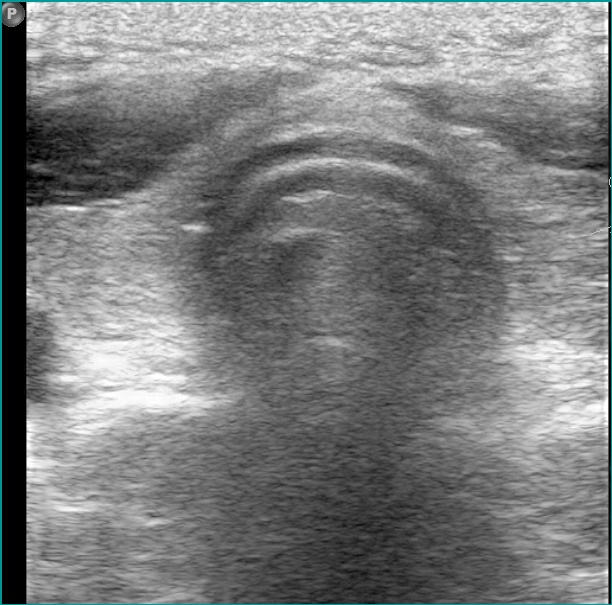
Thyroid and neck sonography.
Image 1: B-mode.
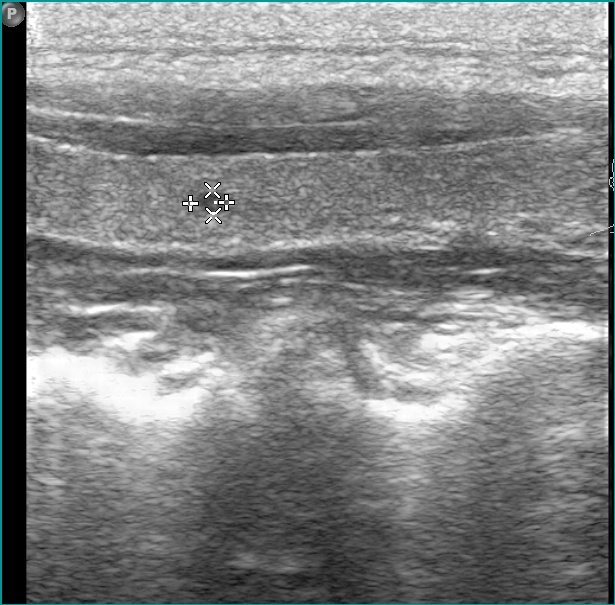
Image 2: B-mode, longitudinal, with calipers.
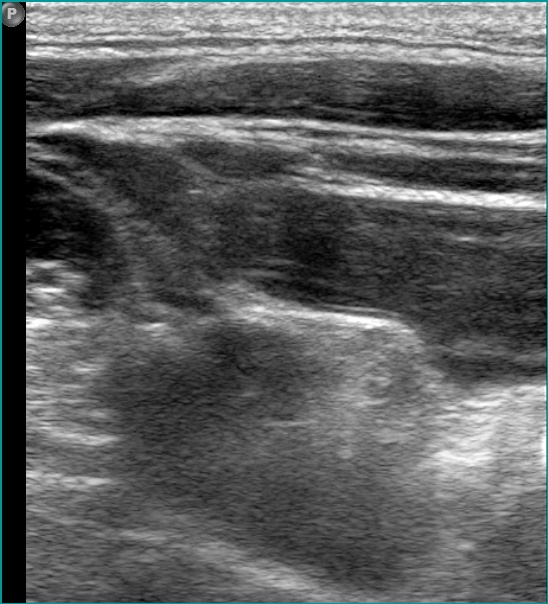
Image 3: B-mode.
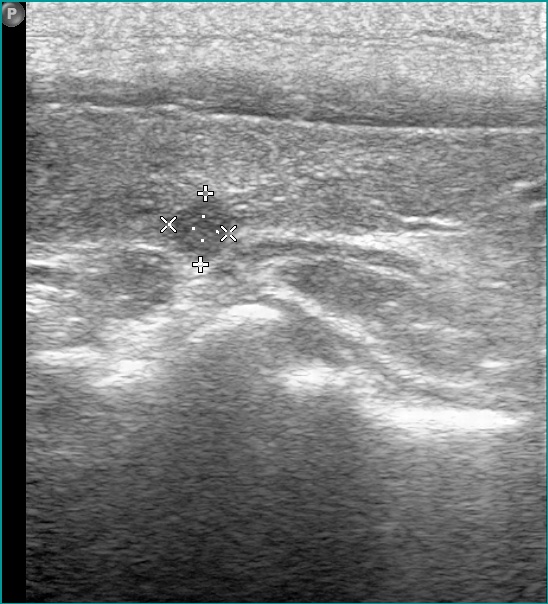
Image 4: B-mode, with calipers.
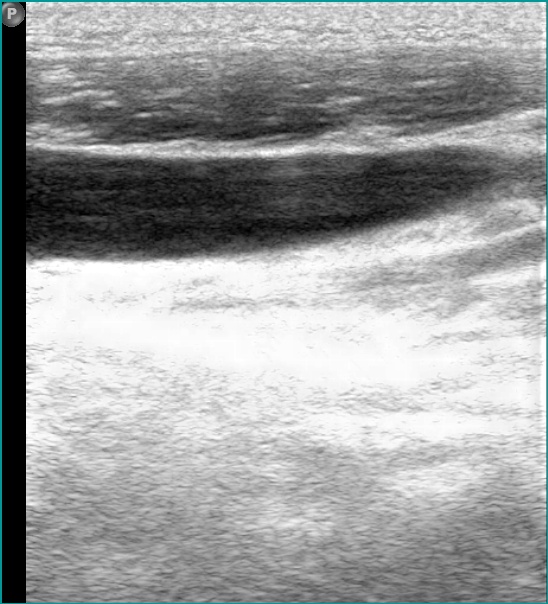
Image 5: B-mode.
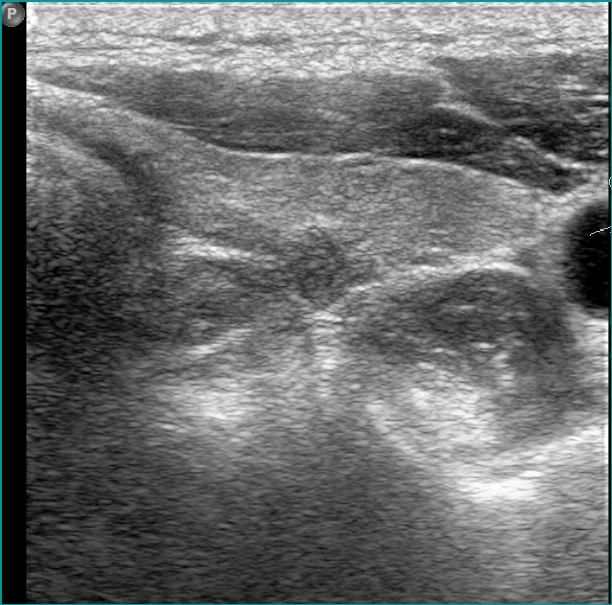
Image 6: B-mode, transverse.
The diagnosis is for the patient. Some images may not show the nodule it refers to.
The thyroid tissue removed at surgery was malignant on histology.